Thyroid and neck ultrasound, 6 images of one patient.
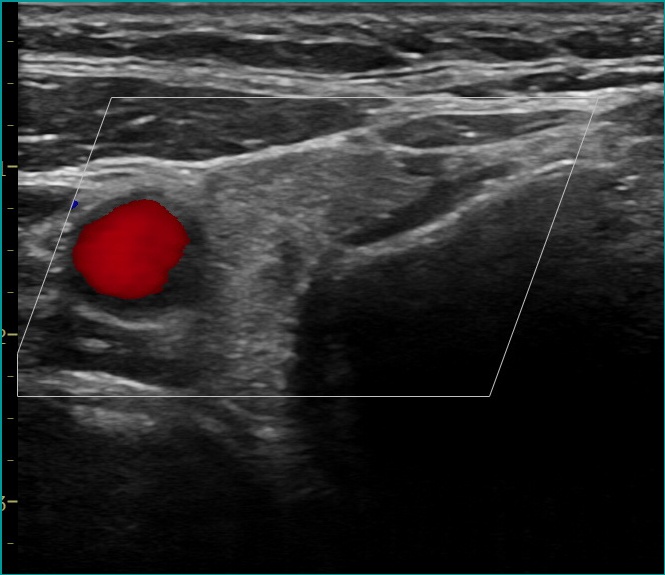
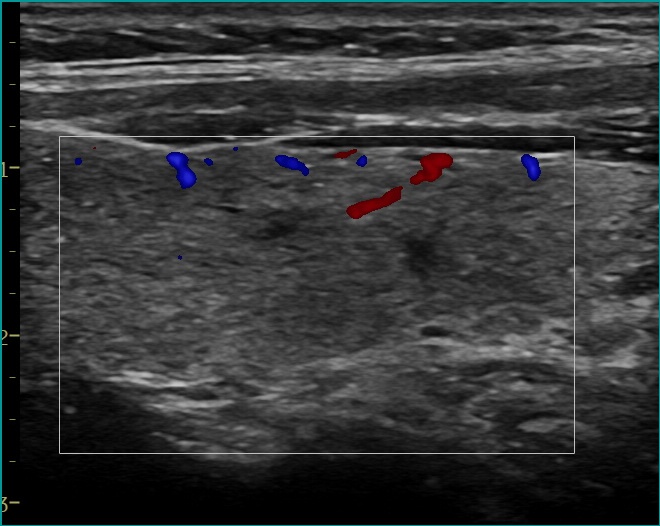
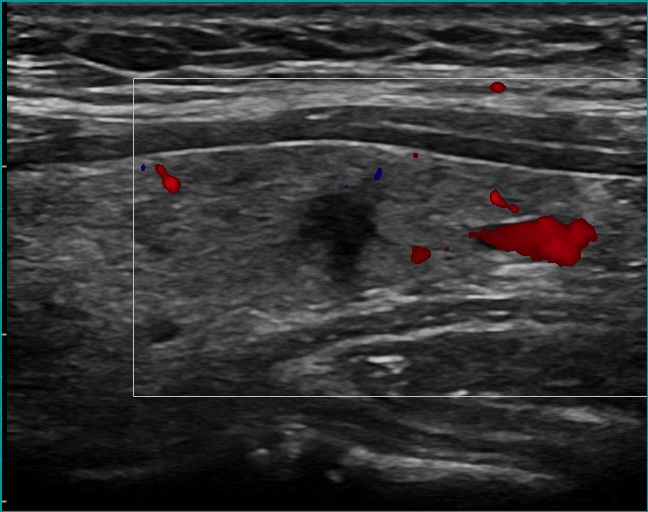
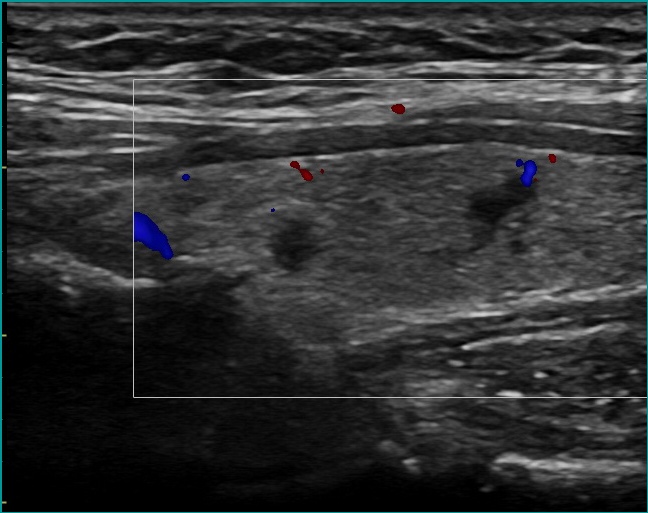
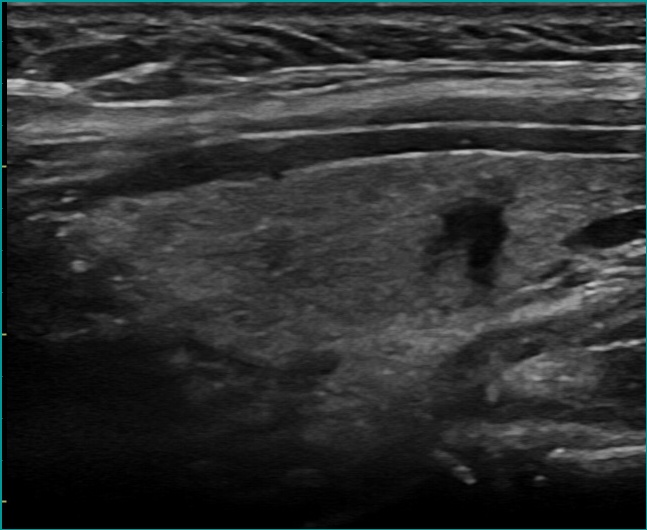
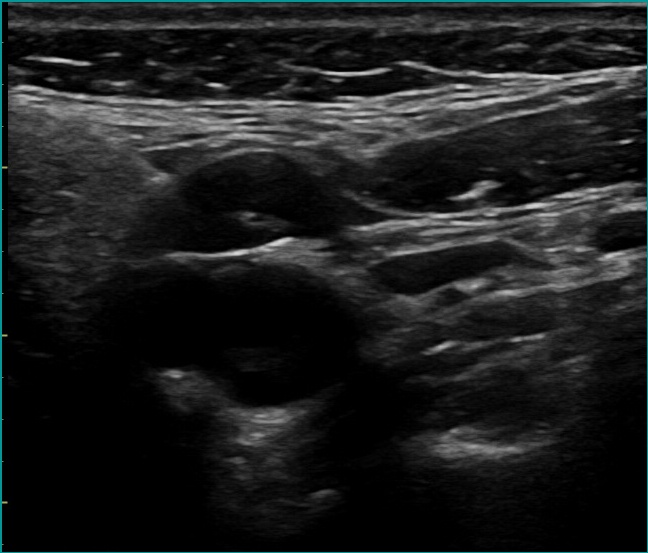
B-mode: images 5 and 6. Colour Doppler: image 2. Doppler mode: images 1, 3 and 4. Transverse: image 1. Longitudinal: images 2, 3, 4 and 5. No calipers are shown.
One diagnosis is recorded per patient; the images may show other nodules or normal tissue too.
Final histological diagnosis after thyroidectomy: malignant.